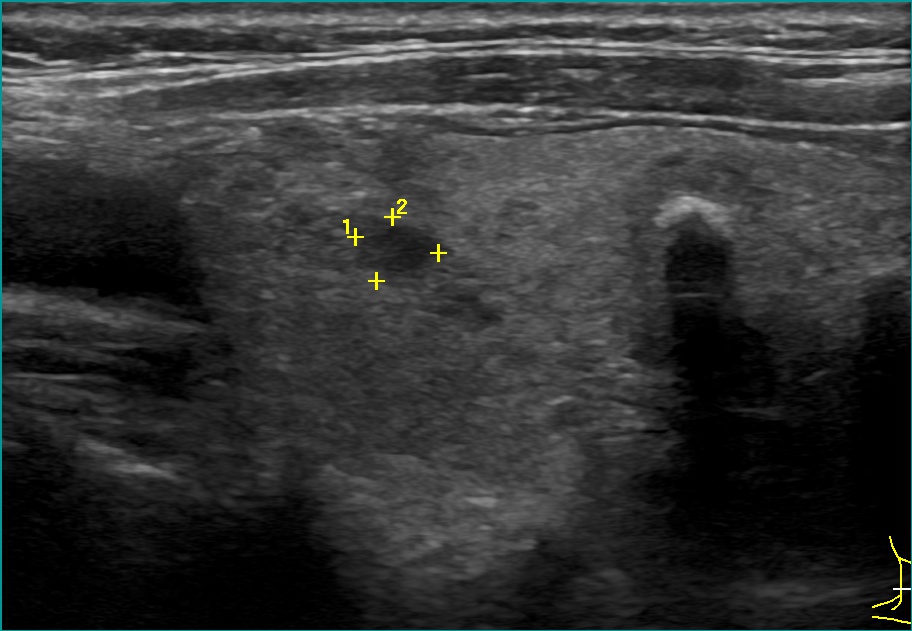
Neck ultrasound for thyroid disease.
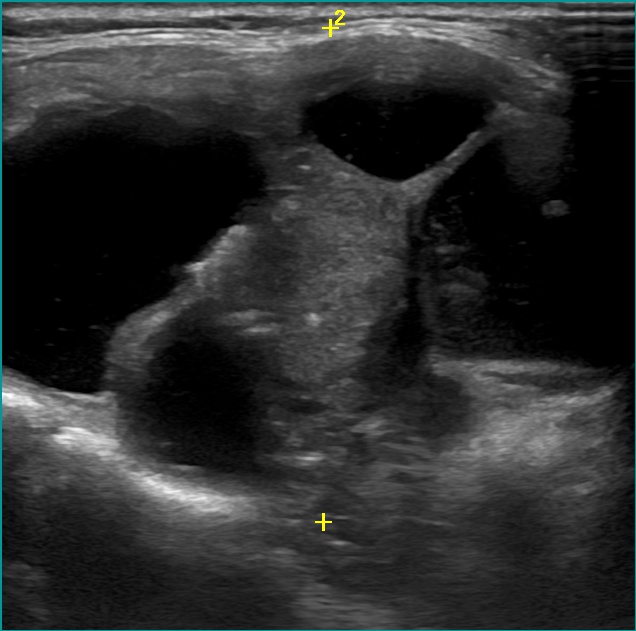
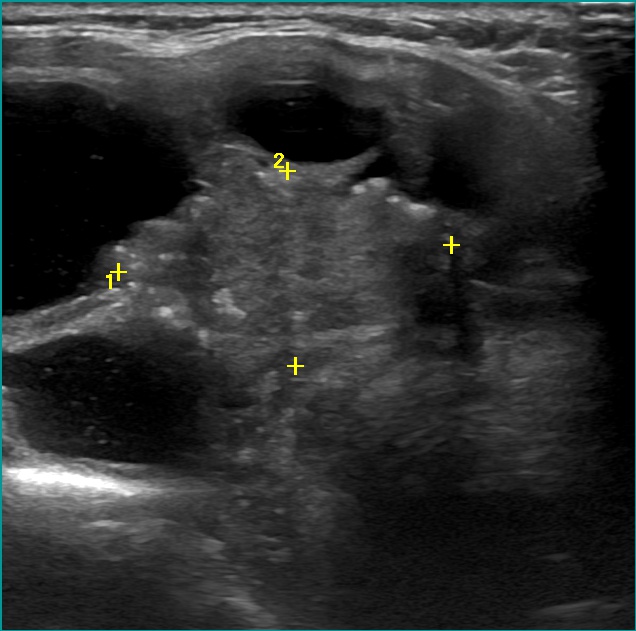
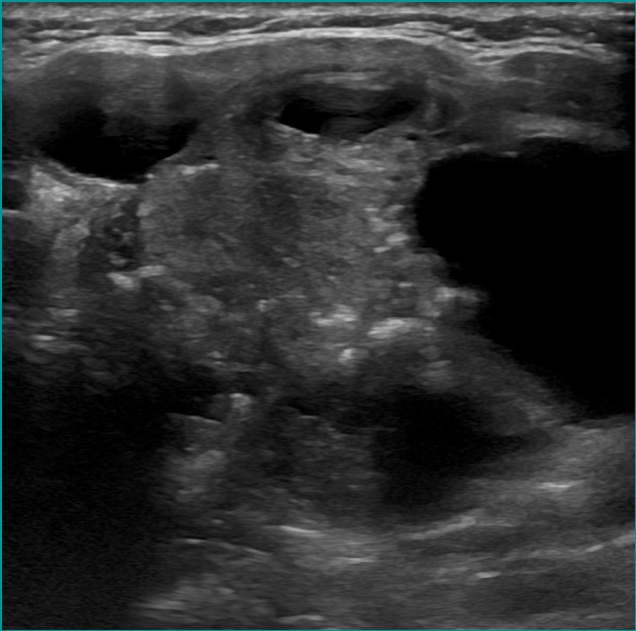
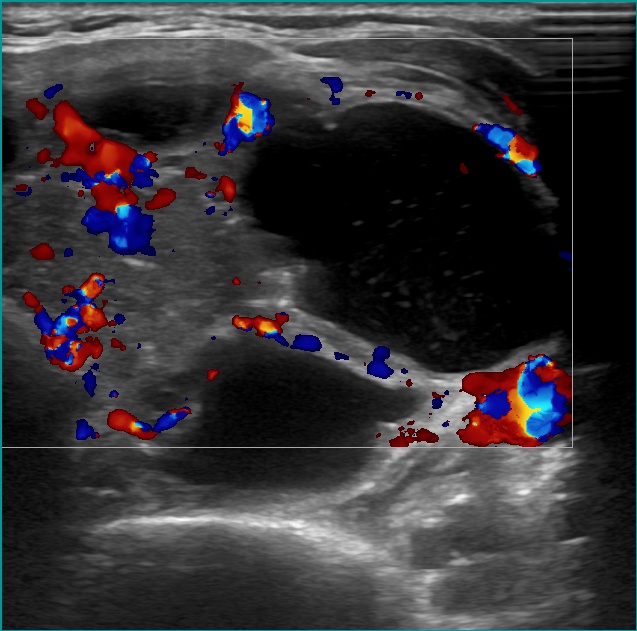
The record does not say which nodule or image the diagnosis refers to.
{"images": [{"image": 1, "mode": "B-mode", "plane": null, "calipers": true}, {"image": 2, "mode": "B-mode", "plane": null, "calipers": true}, {"image": 3, "mode": "B-mode", "plane": null, "calipers": true}, {"image": 4, "mode": "B-mode", "plane": null, "calipers": false}, {"image": 5, "mode": "colour Doppler", "plane": null, "calipers": false}], "surgical_pathology": "malignant"}